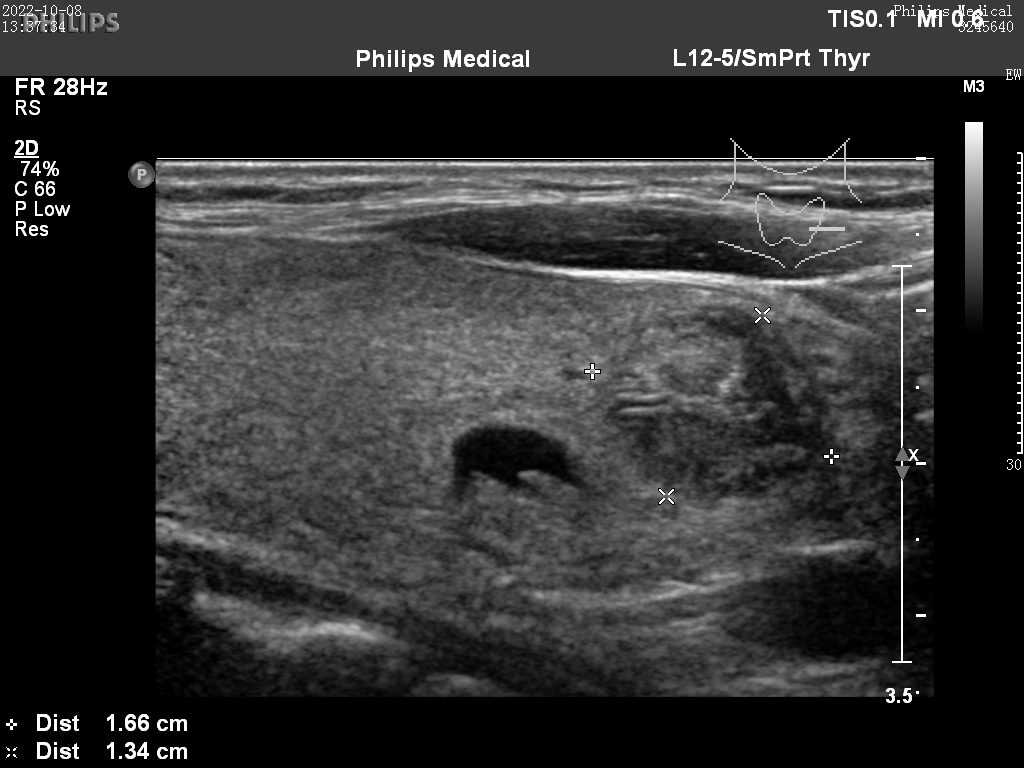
Thyroid sonography.
Image 1: B-mode, with calipers.
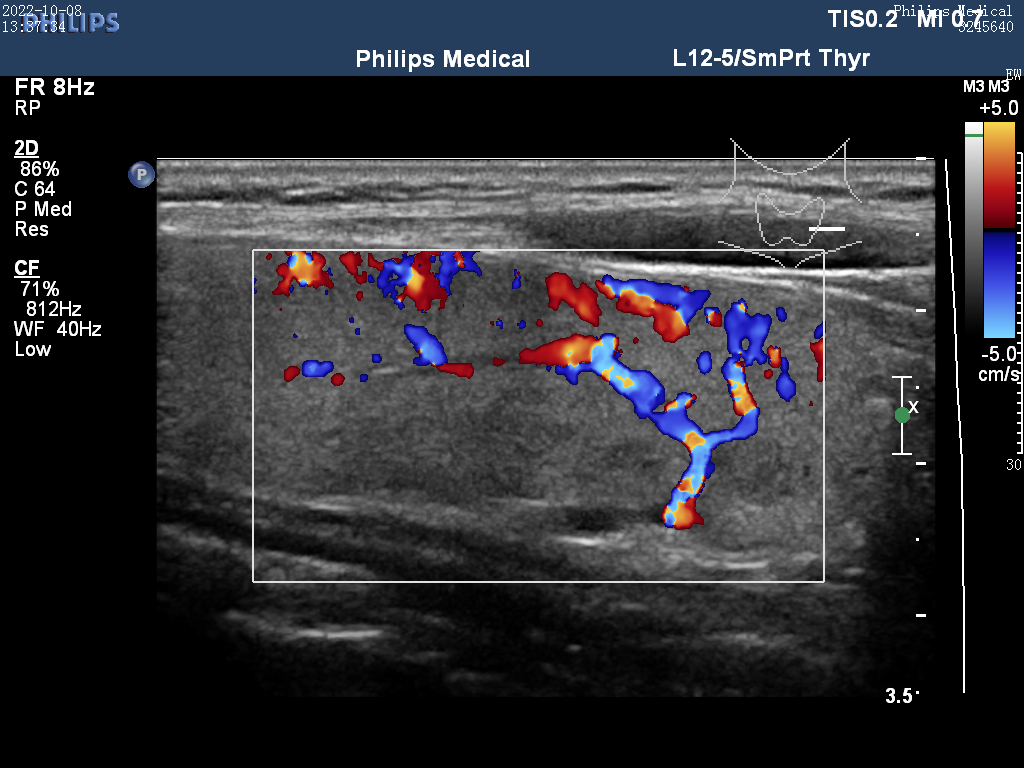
Image 2: Colour flow Doppler.
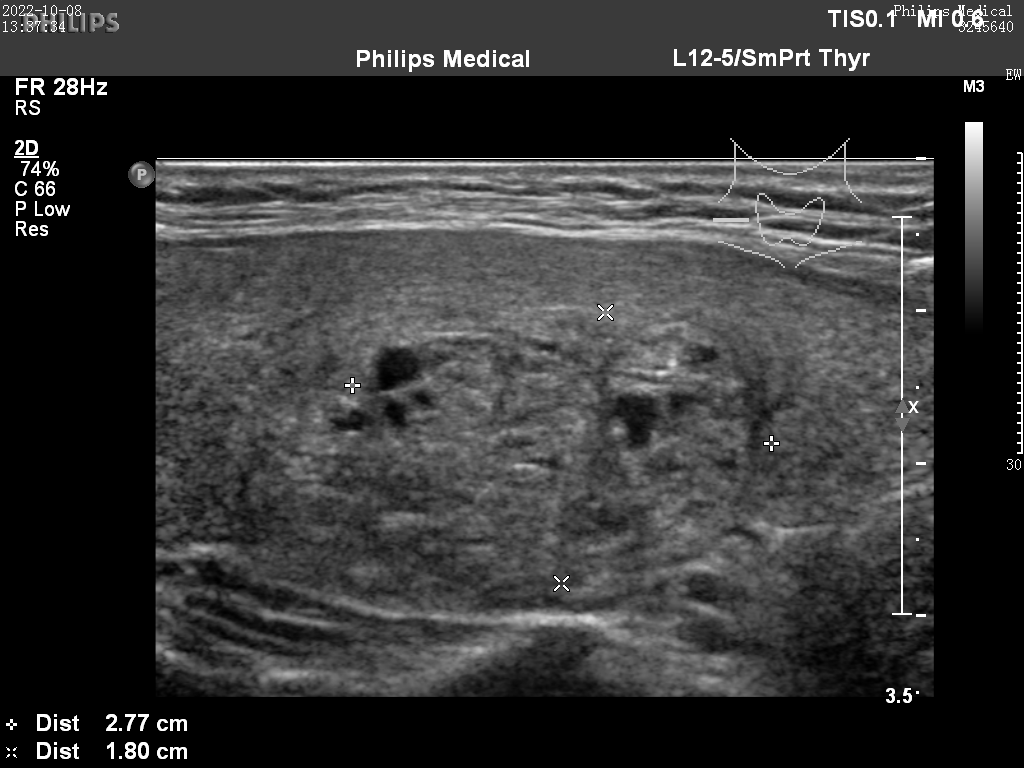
Image 3: B-mode, with calipers.
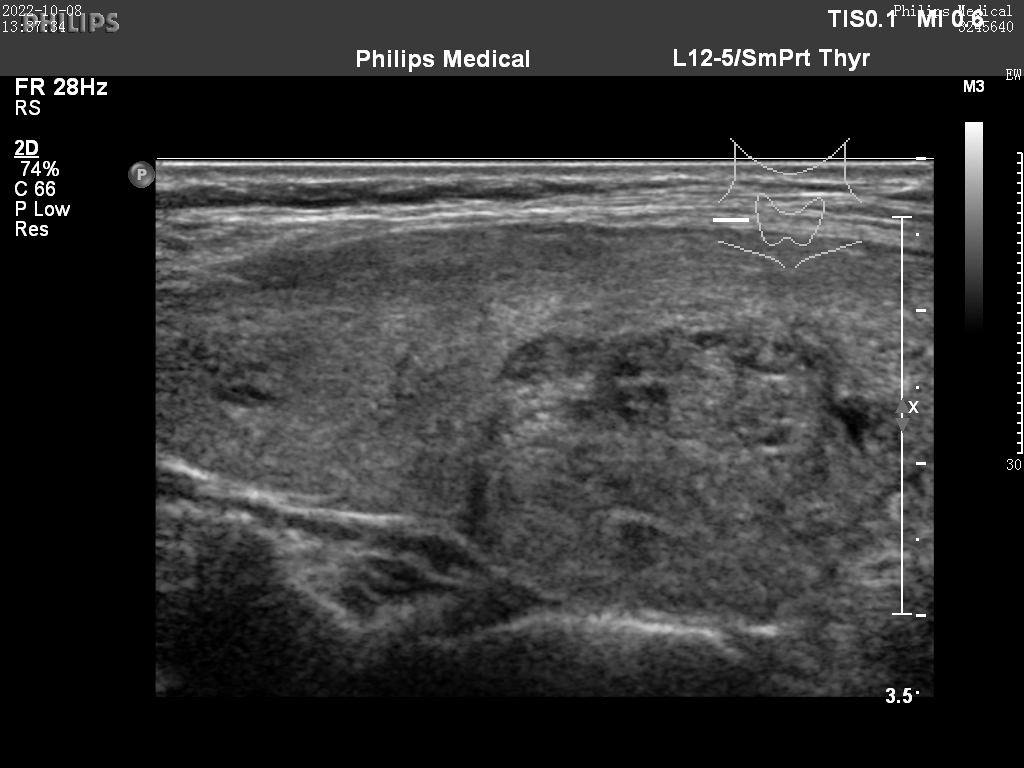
Image 4: B-mode.
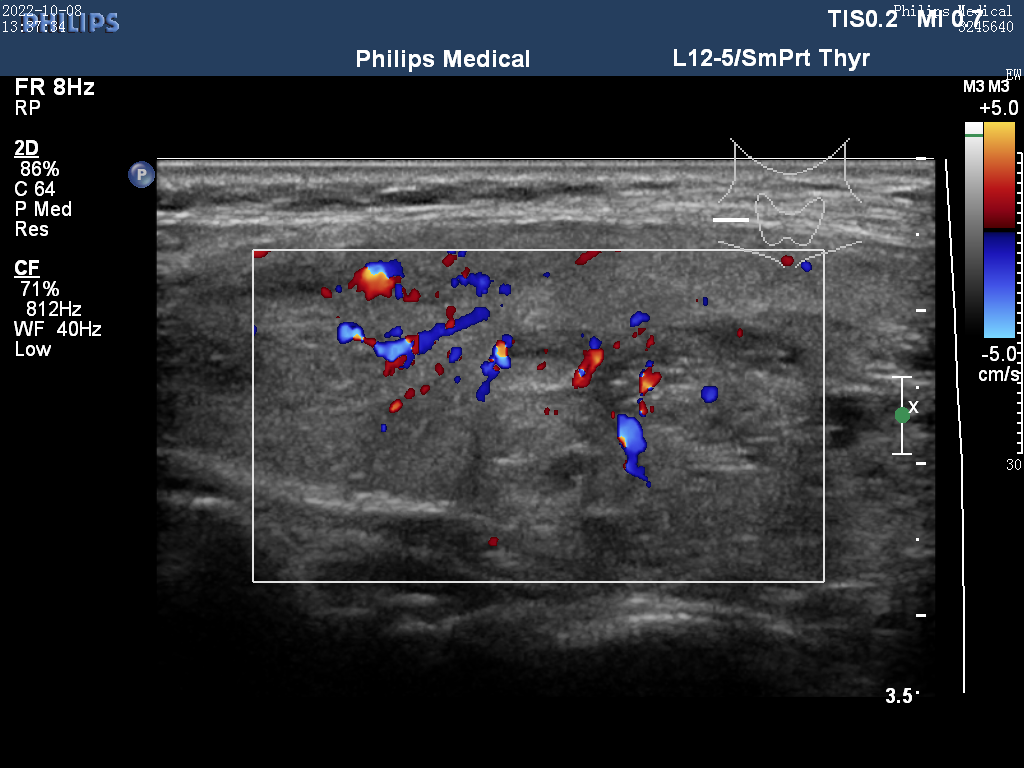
Image 5: Colour flow Doppler.
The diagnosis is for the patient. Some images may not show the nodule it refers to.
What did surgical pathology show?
The patient had thyroid surgery, and histology showed benign disease.